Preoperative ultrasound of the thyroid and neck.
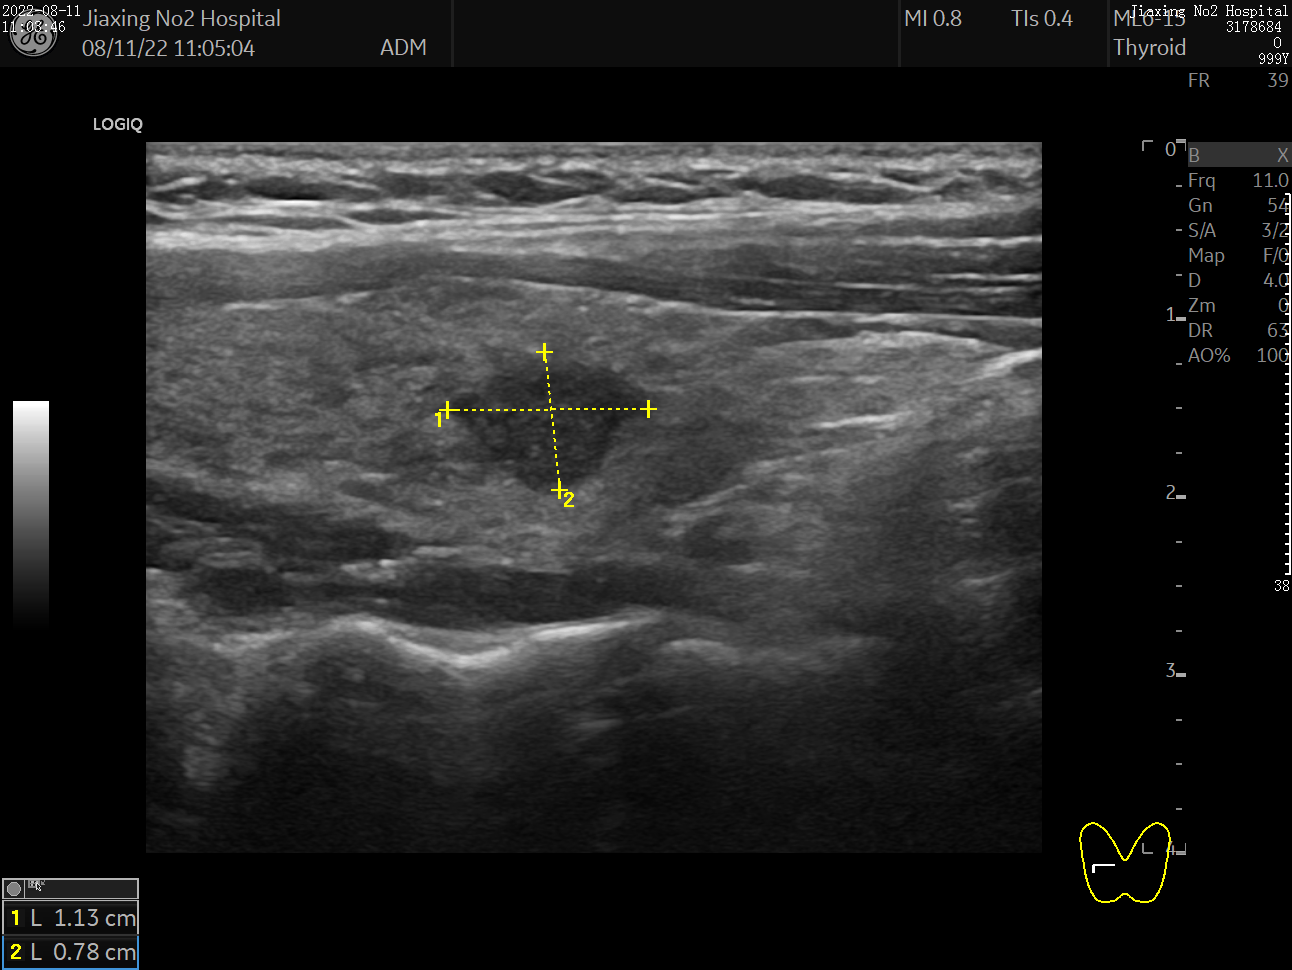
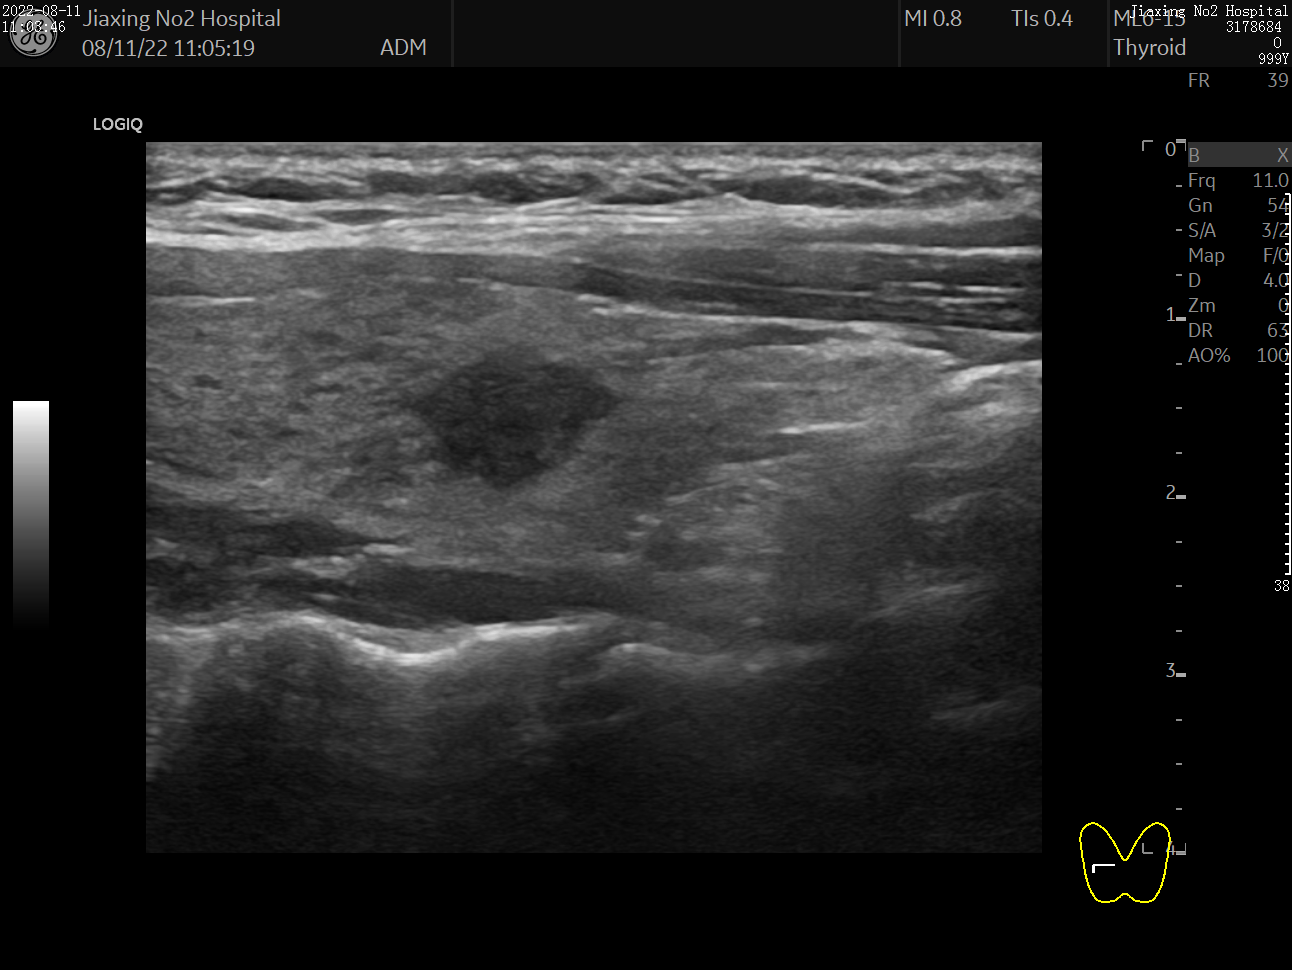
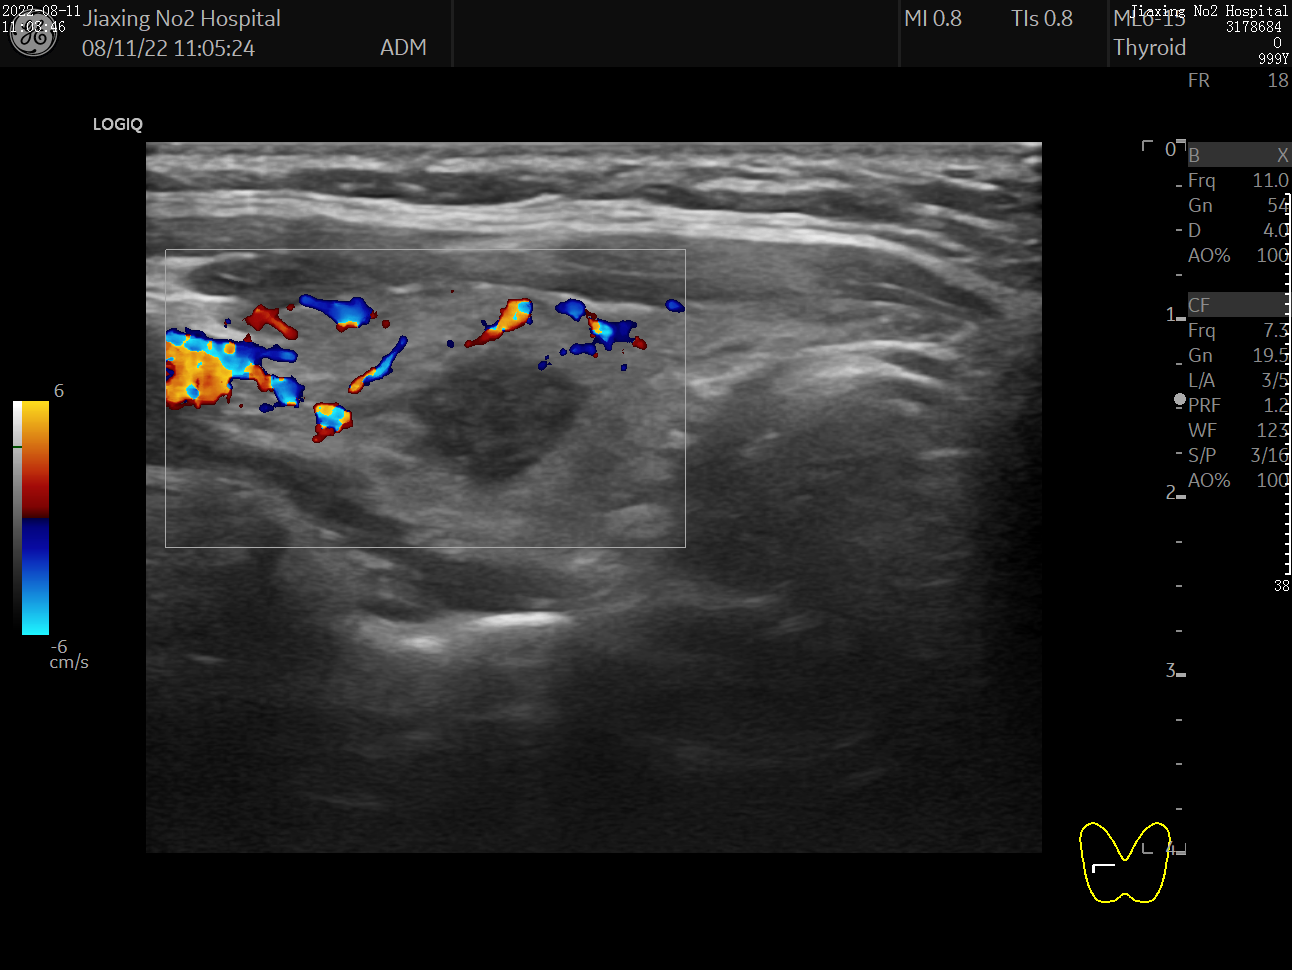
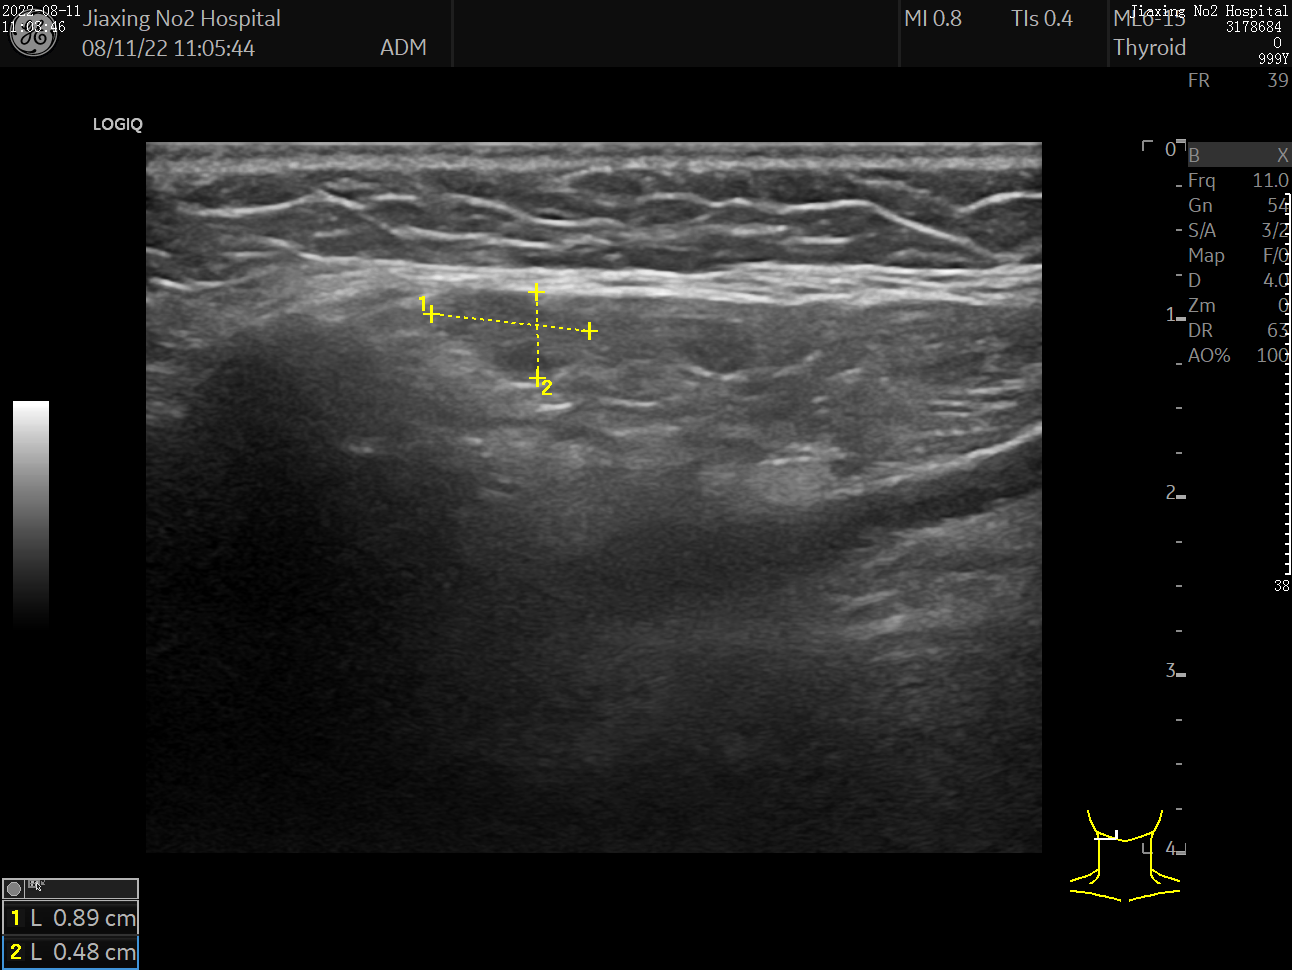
Grey-scale: images 1, 2 and 4. Colour flow Doppler: image 3. Longitudinal: images 1 and 3. Calipers are placed on images 1 and 4.
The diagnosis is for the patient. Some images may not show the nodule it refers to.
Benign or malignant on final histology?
The thyroid tissue removed at surgery was malignant on histology.